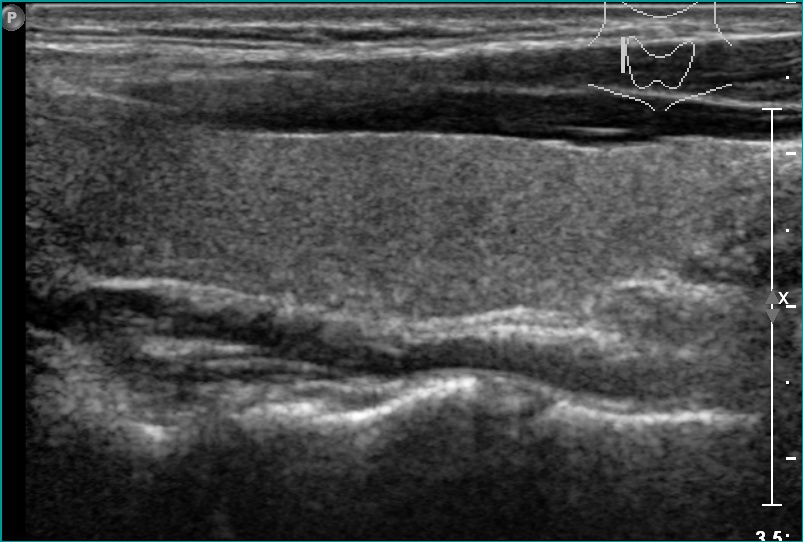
Ultrasound of the thyroid gland.
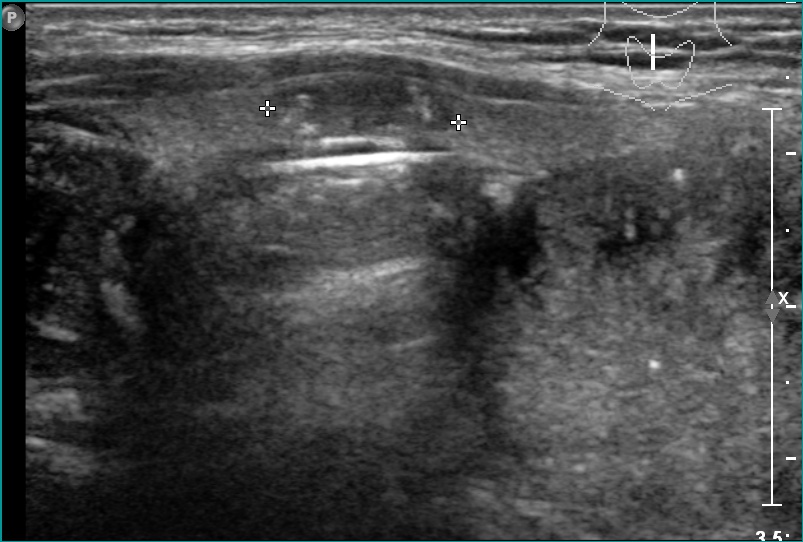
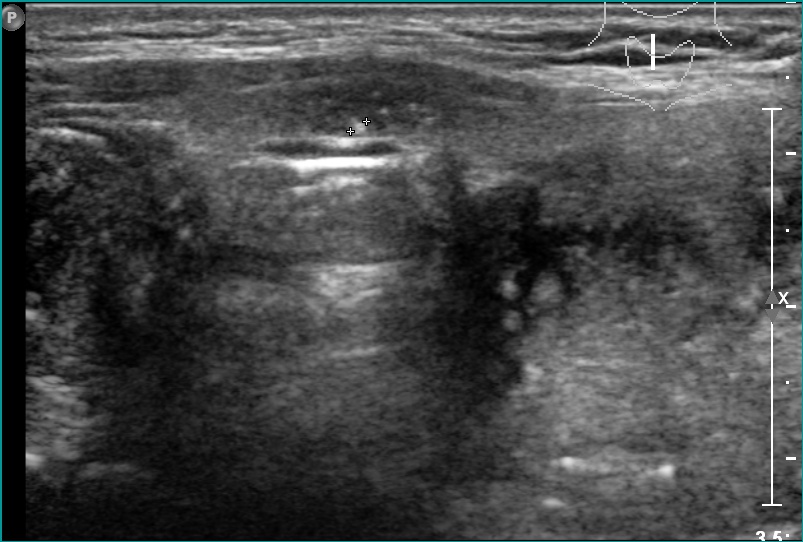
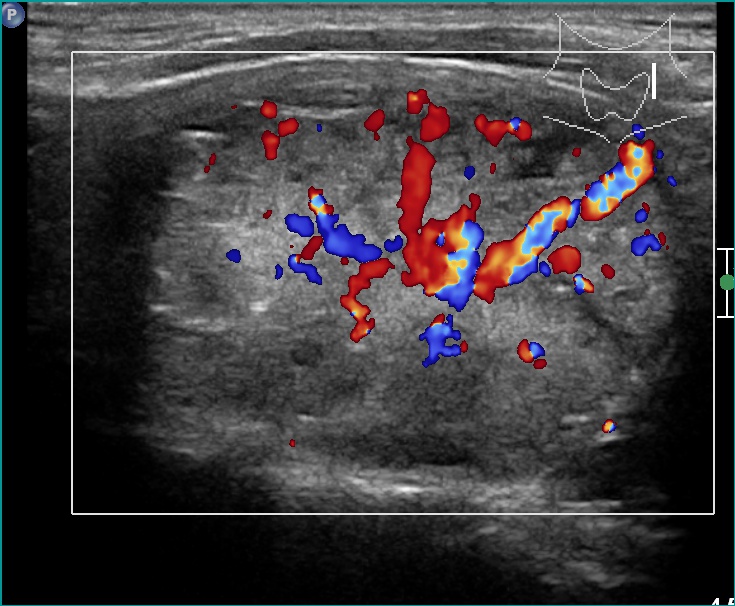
B-mode: images 1, 2 and 3. Colour Doppler: image 4. Longitudinal: all images. Calipers are placed on images 2 and 3.
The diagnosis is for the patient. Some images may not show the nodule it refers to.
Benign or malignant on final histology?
Pathology after thyroid surgery: malignant.